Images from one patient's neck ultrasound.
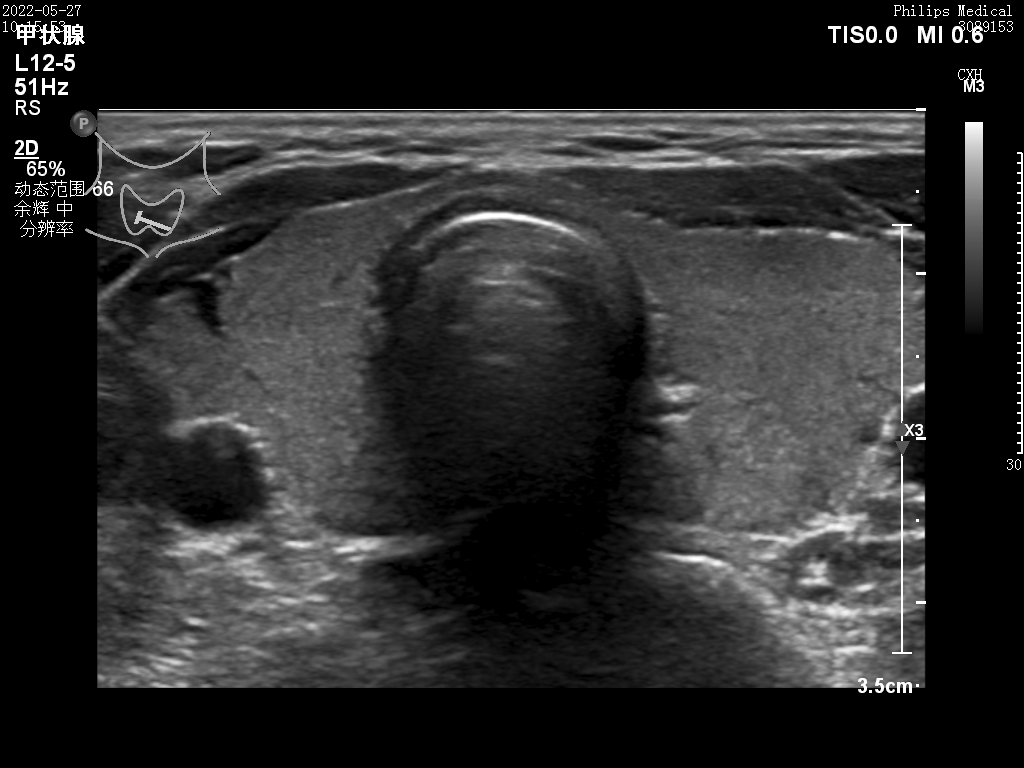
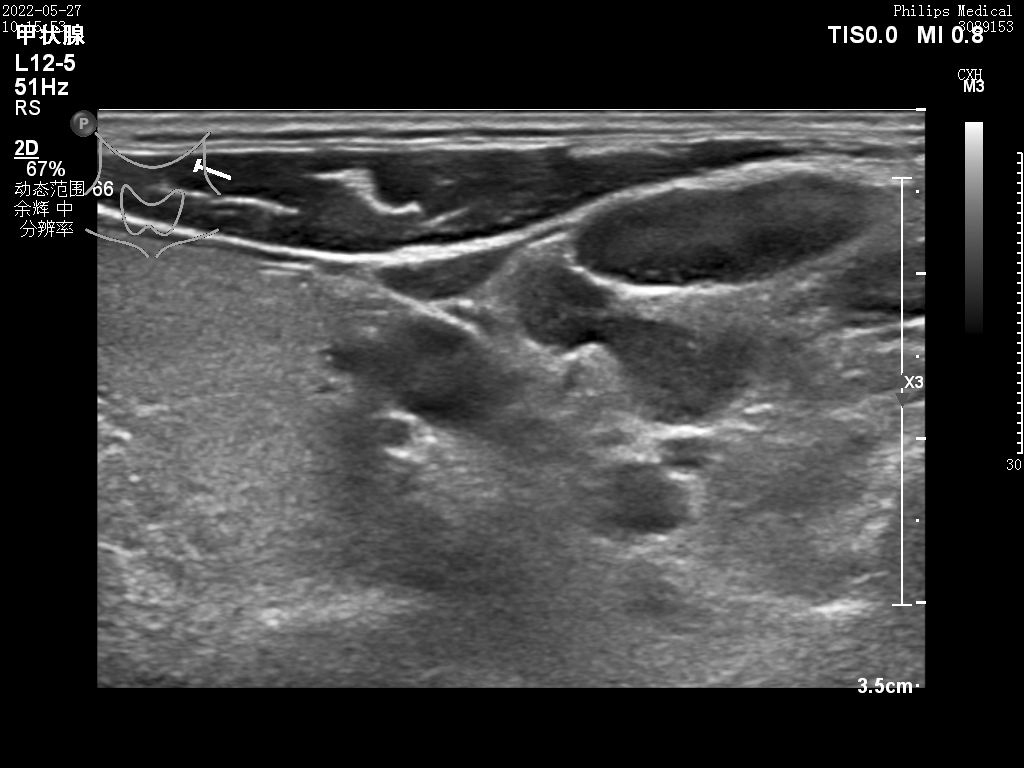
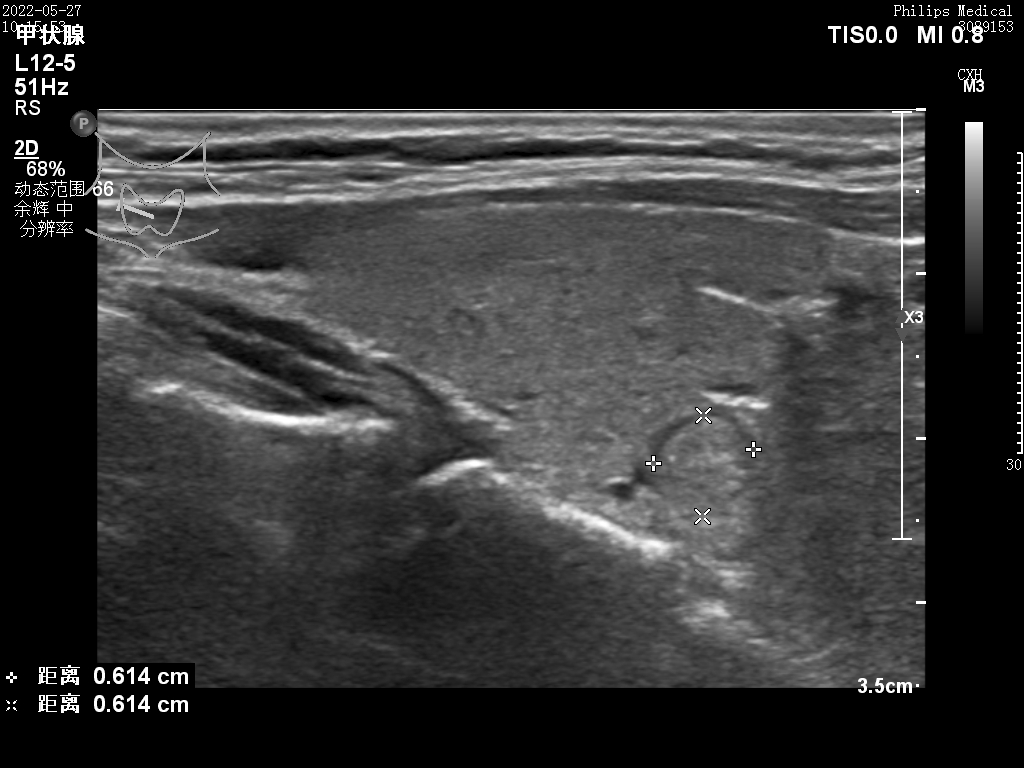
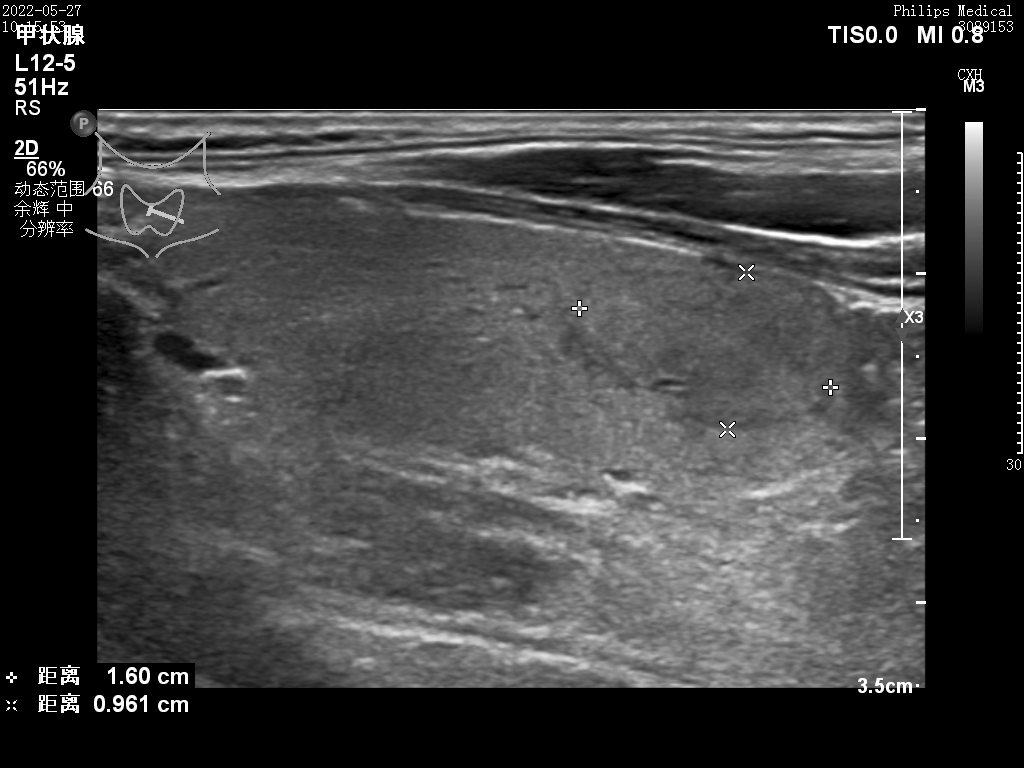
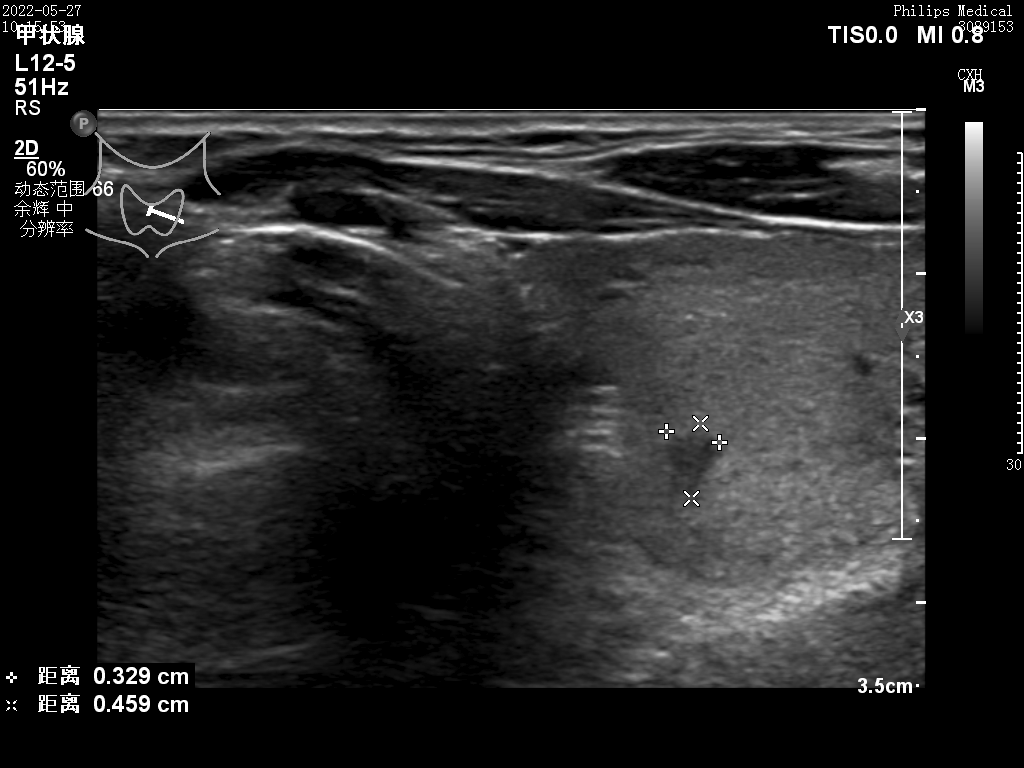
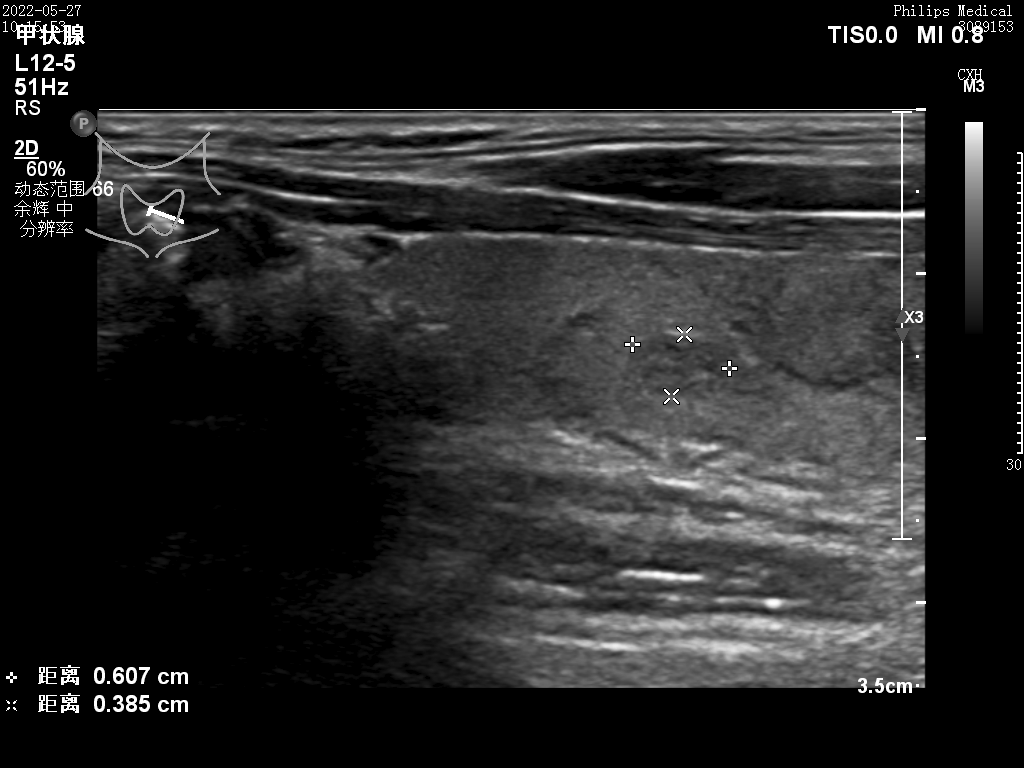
Grey-scale: all images. Transverse: images 1 and 5. Calipers are placed on images 3, 4, 5 and 6.
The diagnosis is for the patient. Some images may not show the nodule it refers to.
Pathology outcome: malignant.